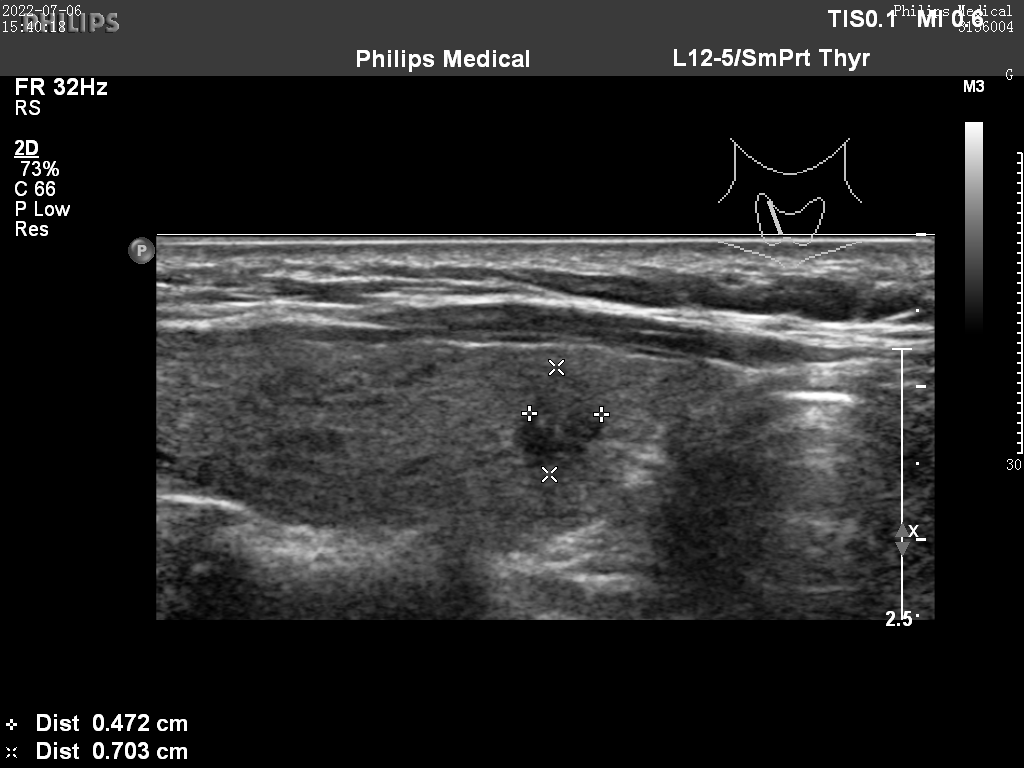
Thyroid and neck sonography.
Image 1: B-mode, longitudinal, calipers placed.
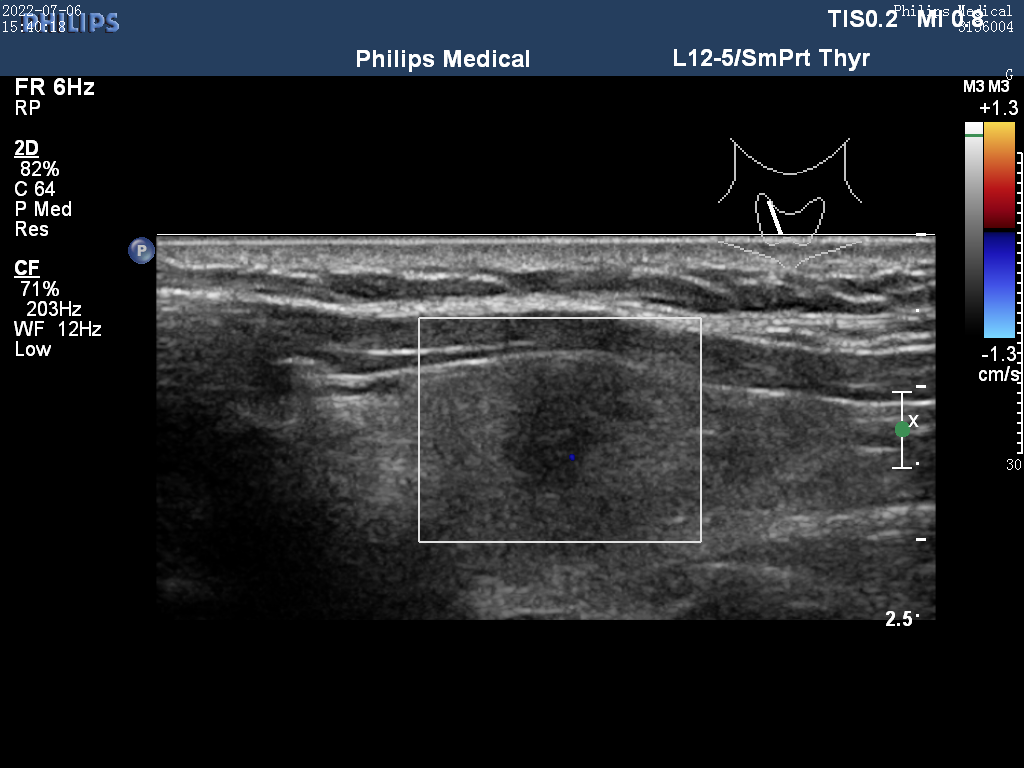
Image 2: Colour flow Doppler, longitudinal.
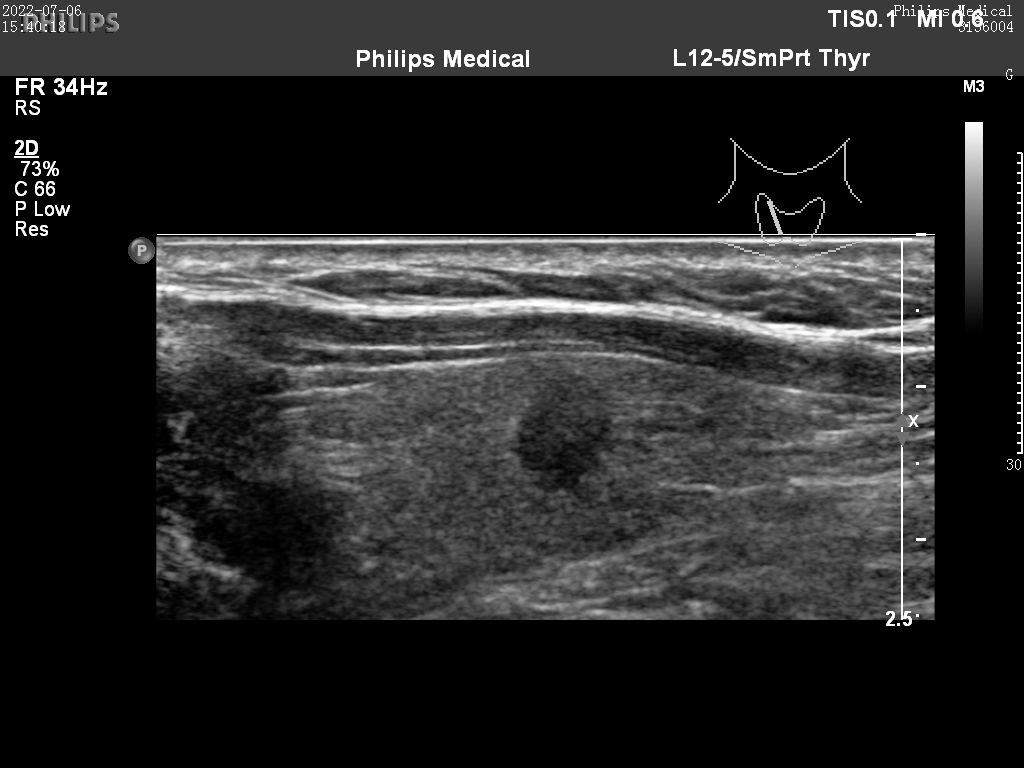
Image 3: B-mode, longitudinal.
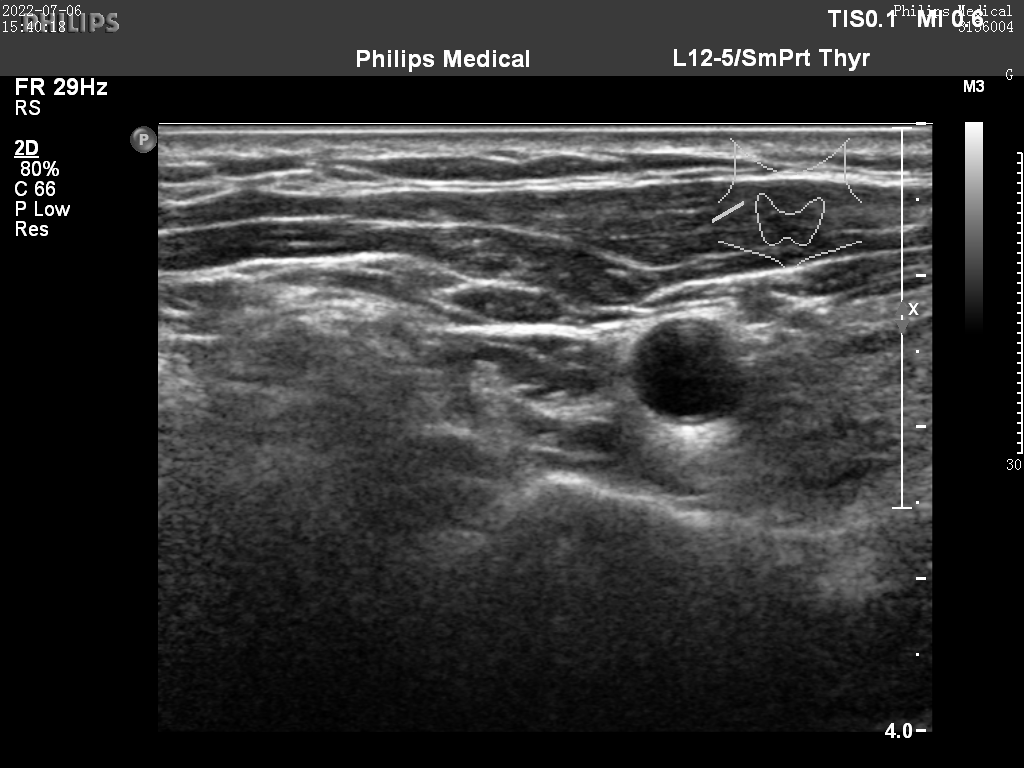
Image 4: B-mode.
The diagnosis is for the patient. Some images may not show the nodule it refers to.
Final histological diagnosis after thyroidectomy: malignant.